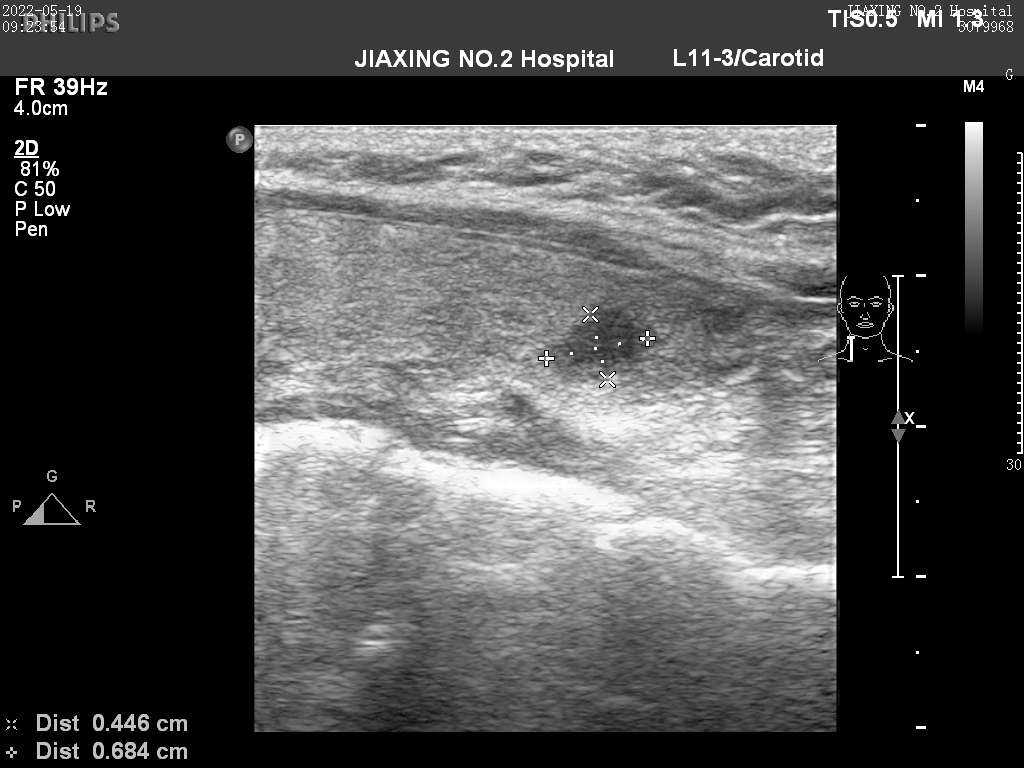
Ultrasound of the thyroid and neck.
Image 1: Grey-scale, longitudinal, with calipers.
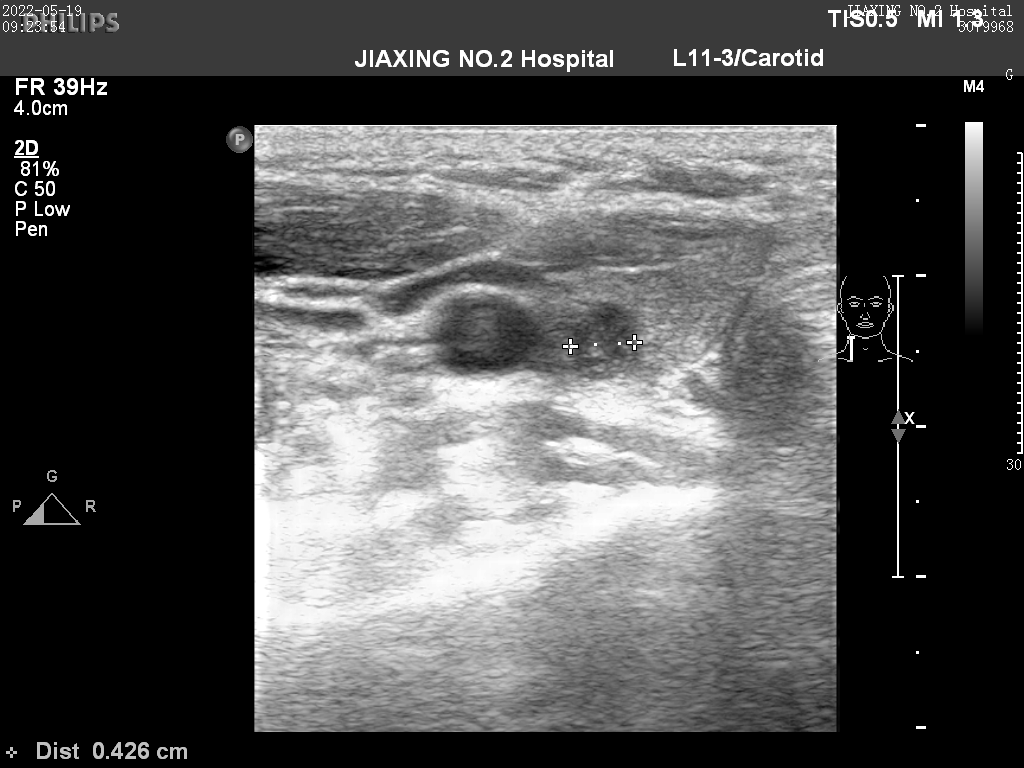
Image 2: Grey-scale, with calipers.
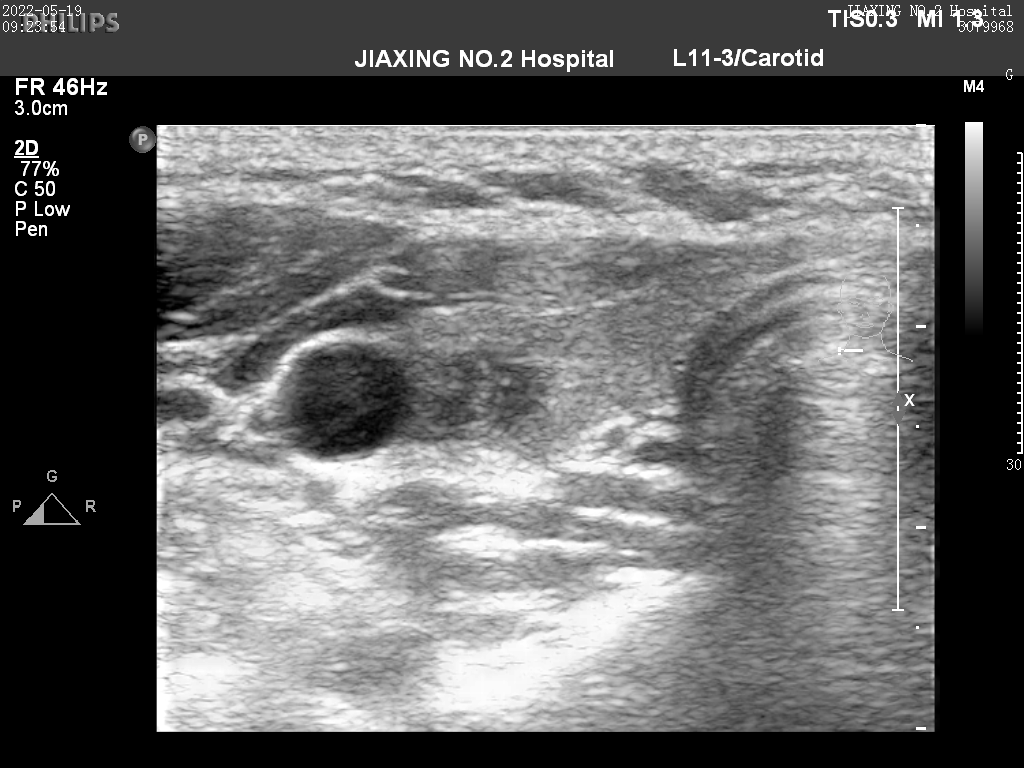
Image 3: Grey-scale.
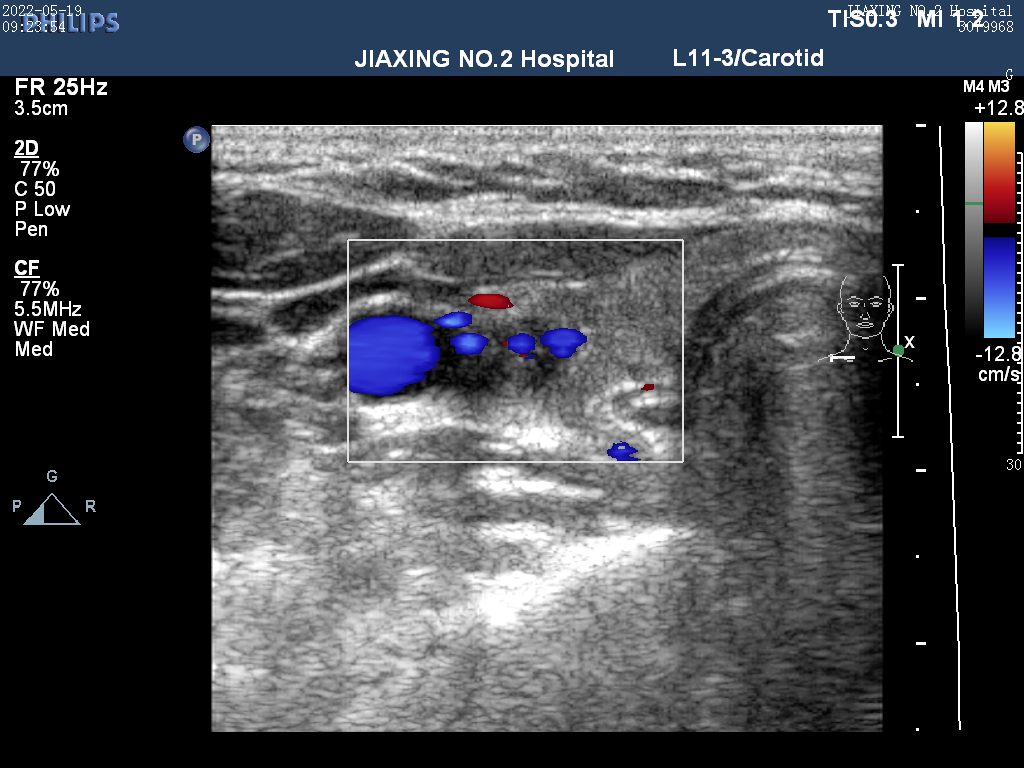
Image 4: Colour Doppler.
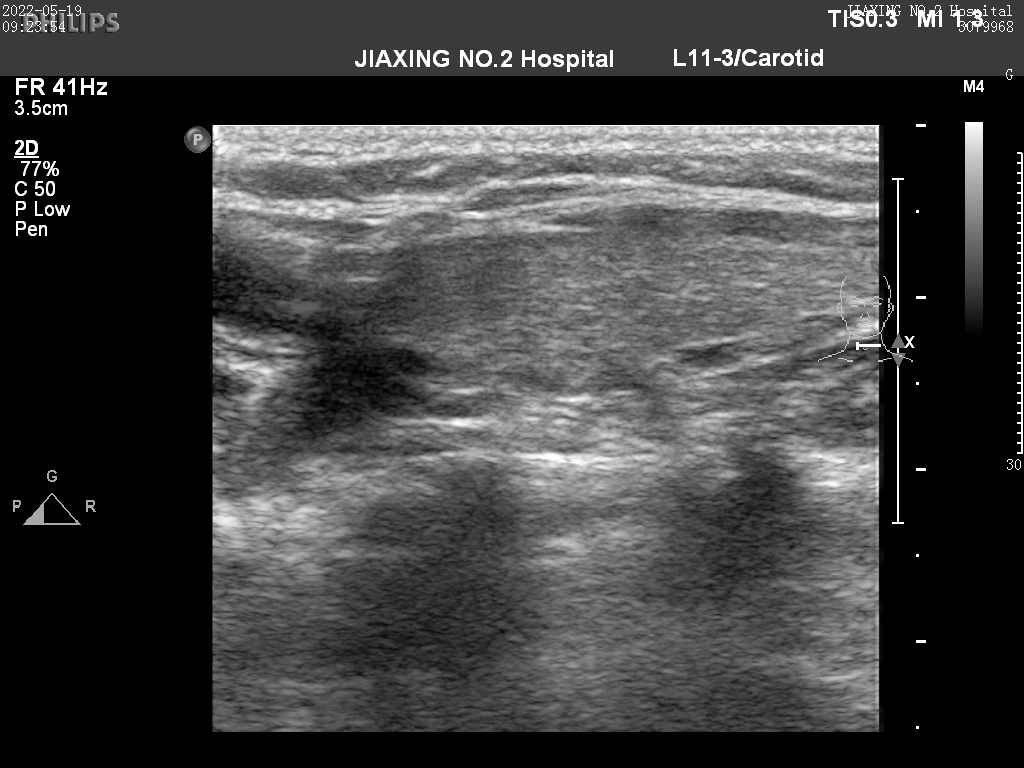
Image 5: Grey-scale, longitudinal.
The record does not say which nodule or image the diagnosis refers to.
Surgical histology: benign.